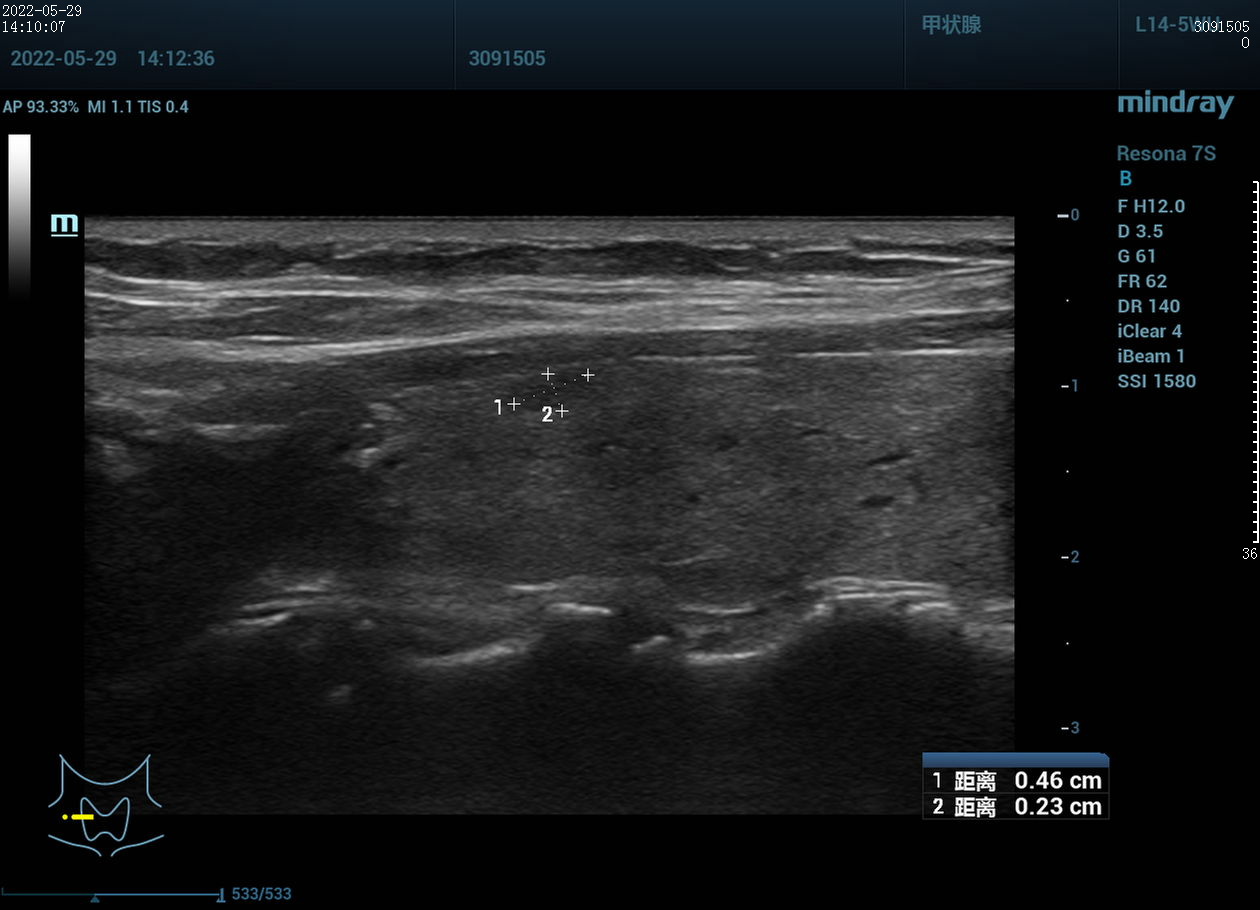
Thyroid and neck sonography.
Image 1: Grey-scale, with calipers.
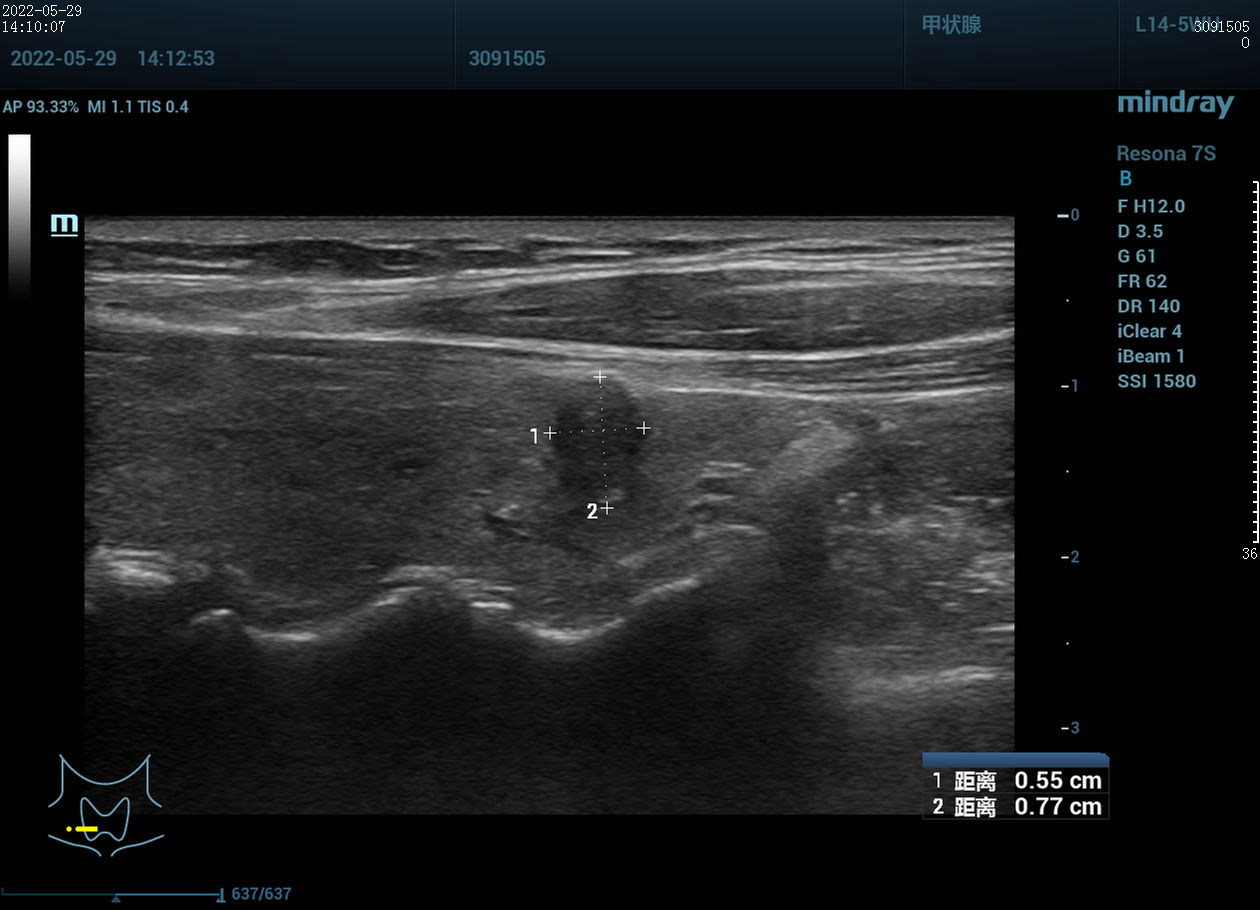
Image 2: Grey-scale, with calipers.
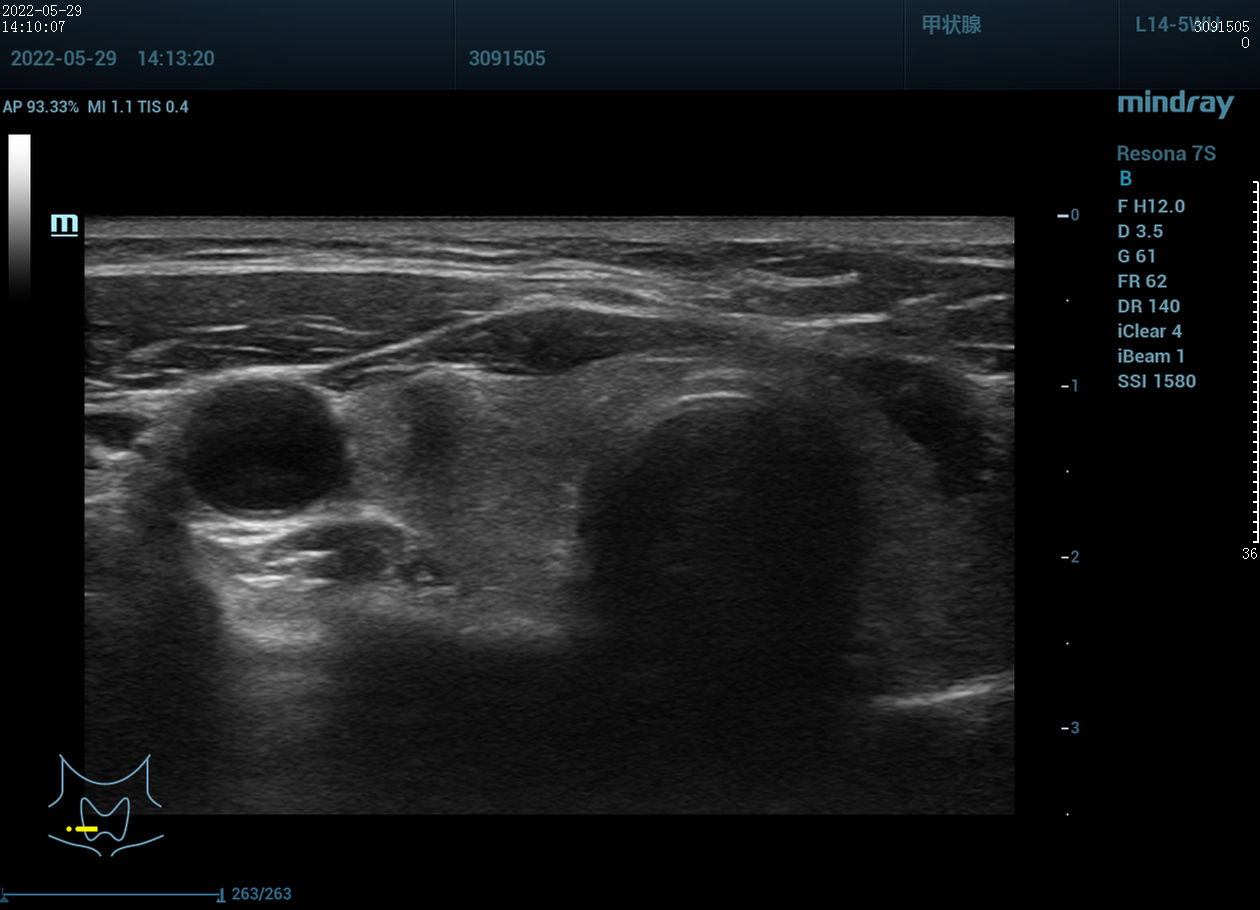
Image 3: Grey-scale, transverse.
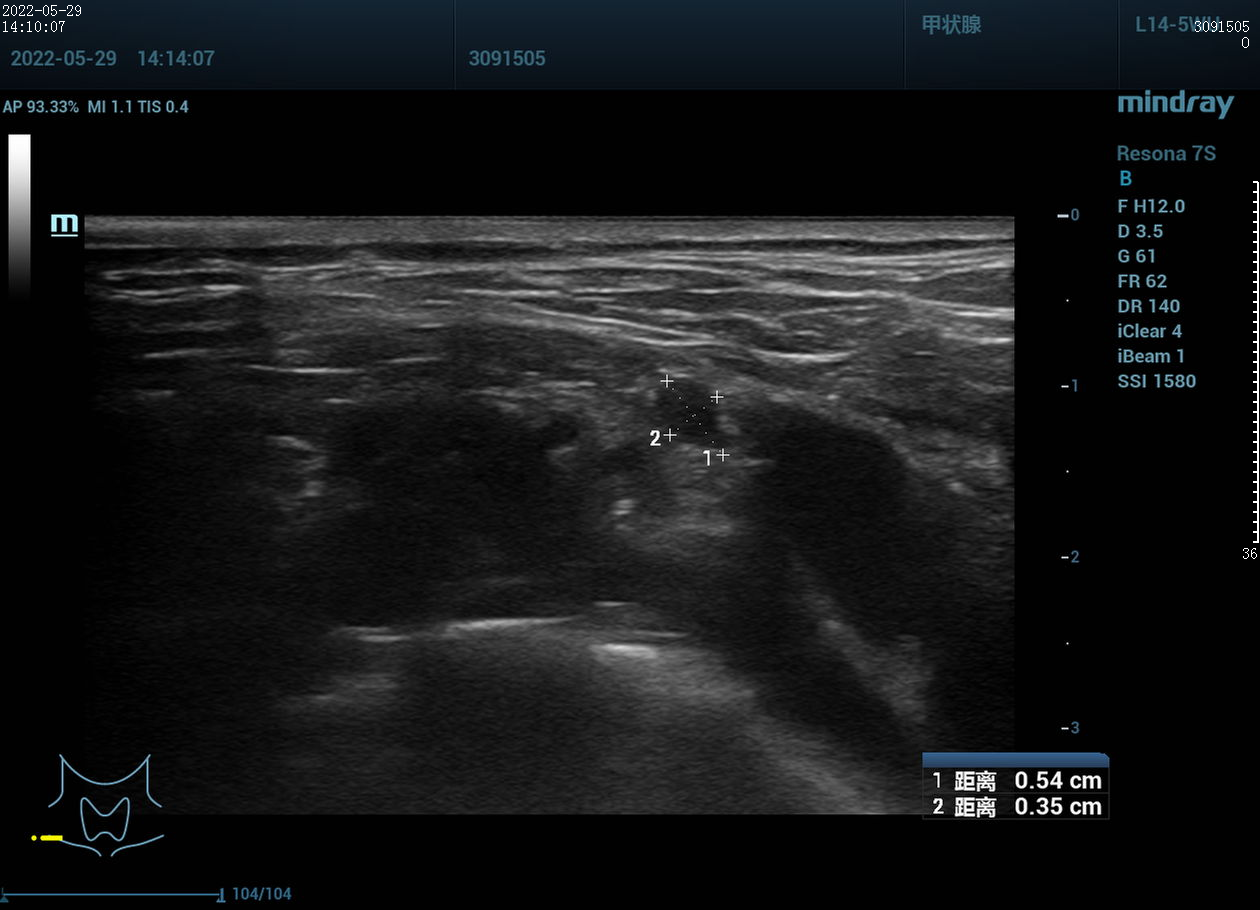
Image 4: Grey-scale, with calipers.
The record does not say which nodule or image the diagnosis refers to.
Pathology after thyroid surgery: malignant.